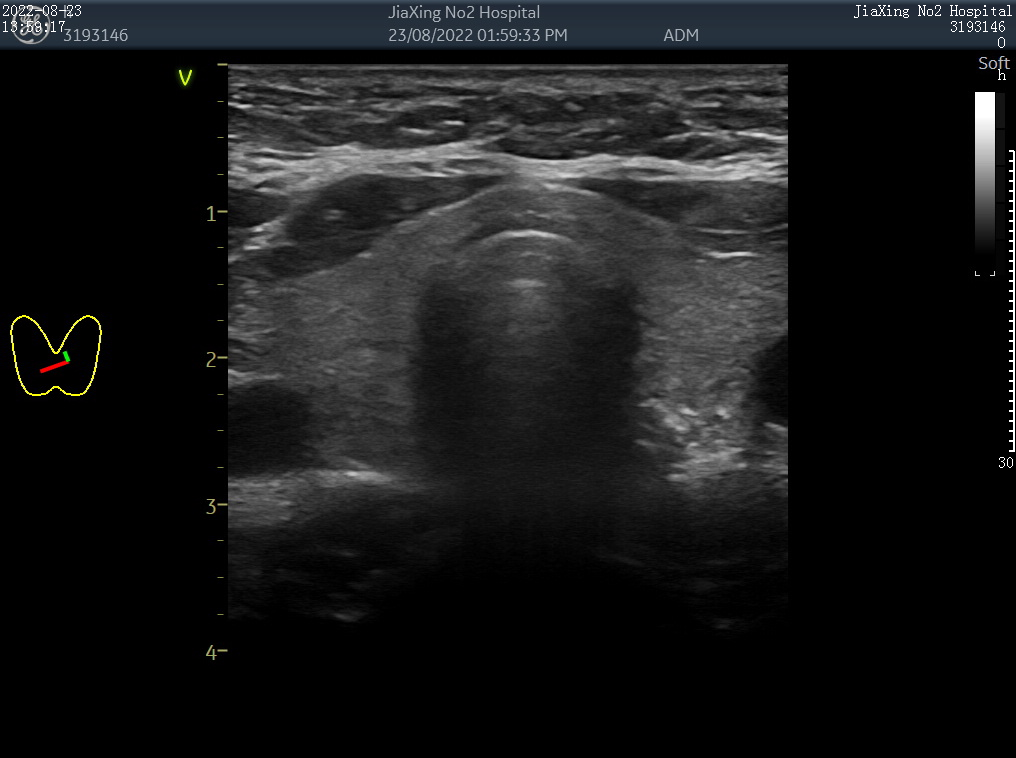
Thyroid ultrasound examination, with neck views.
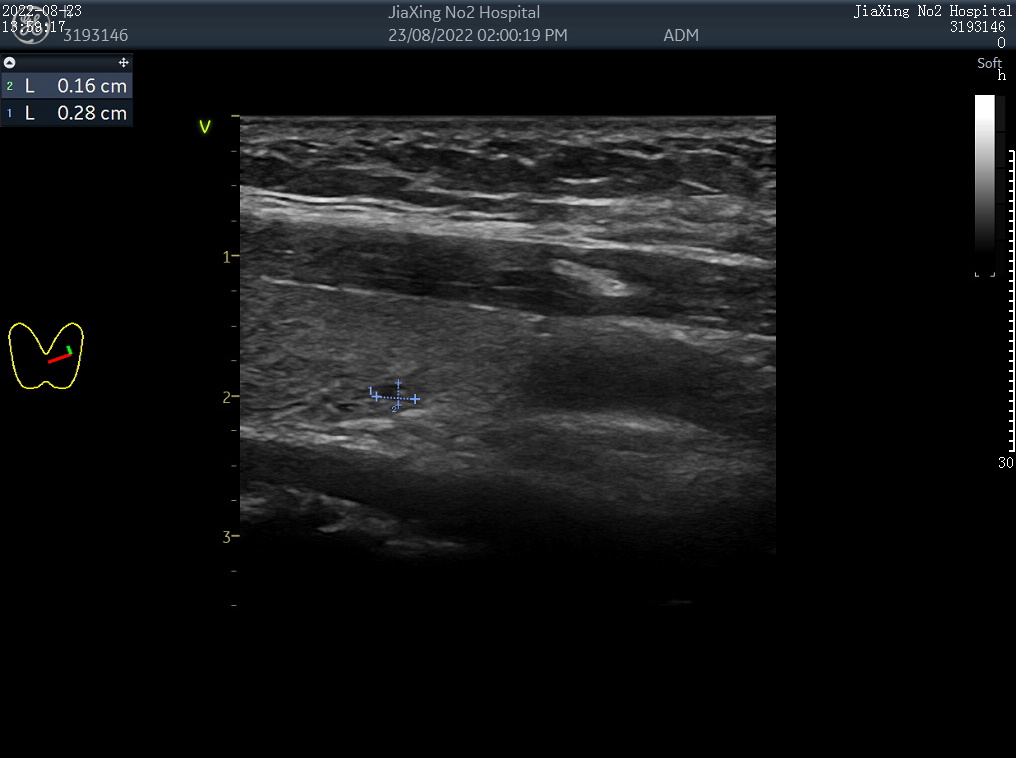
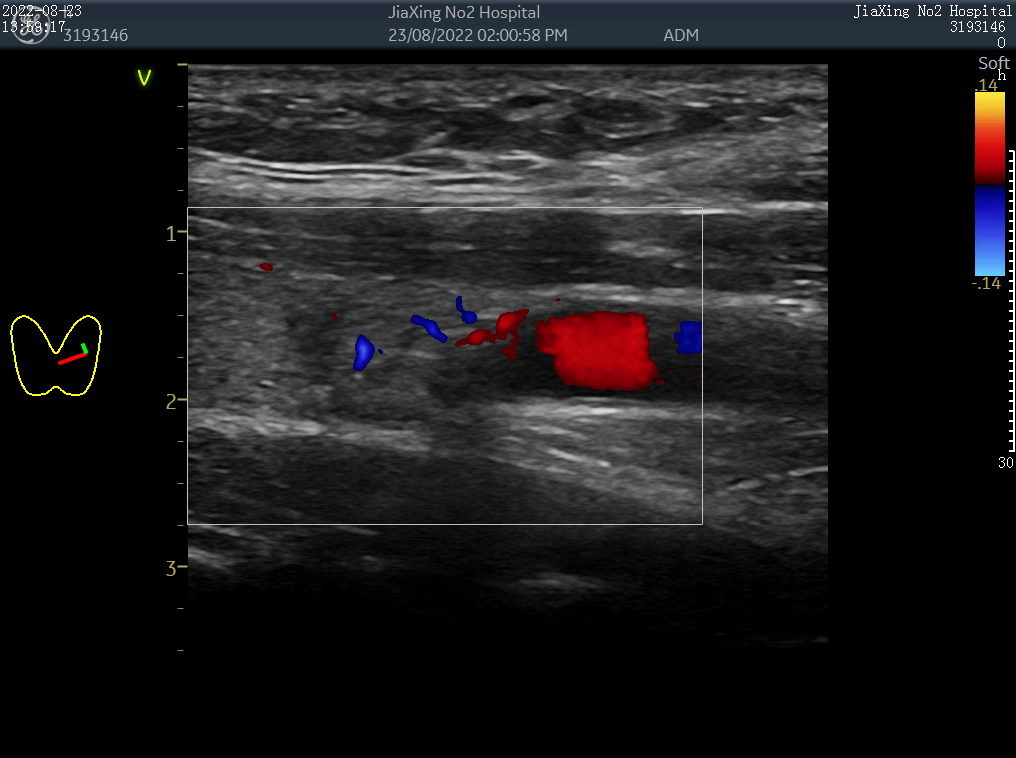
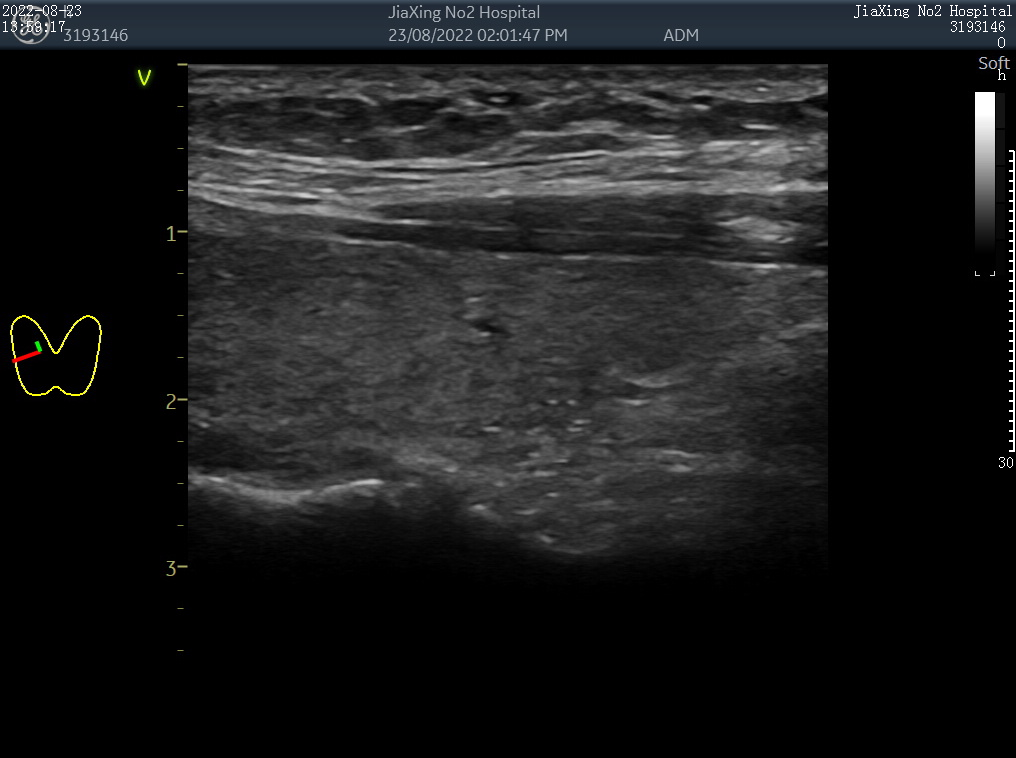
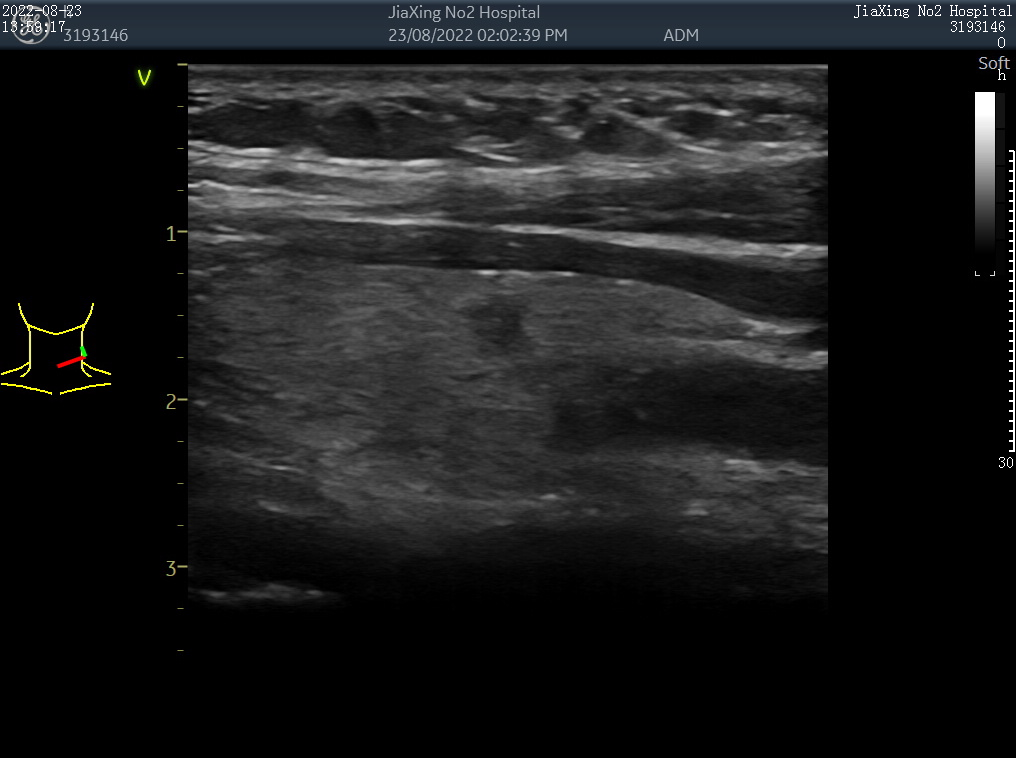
B-mode: images 1, 2, 4 and 5. Colour Doppler: image 3. Transverse: image 1. Longitudinal: image 2. Calipers on image 2.
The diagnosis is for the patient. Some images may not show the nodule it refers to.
Postoperative pathology: malignant.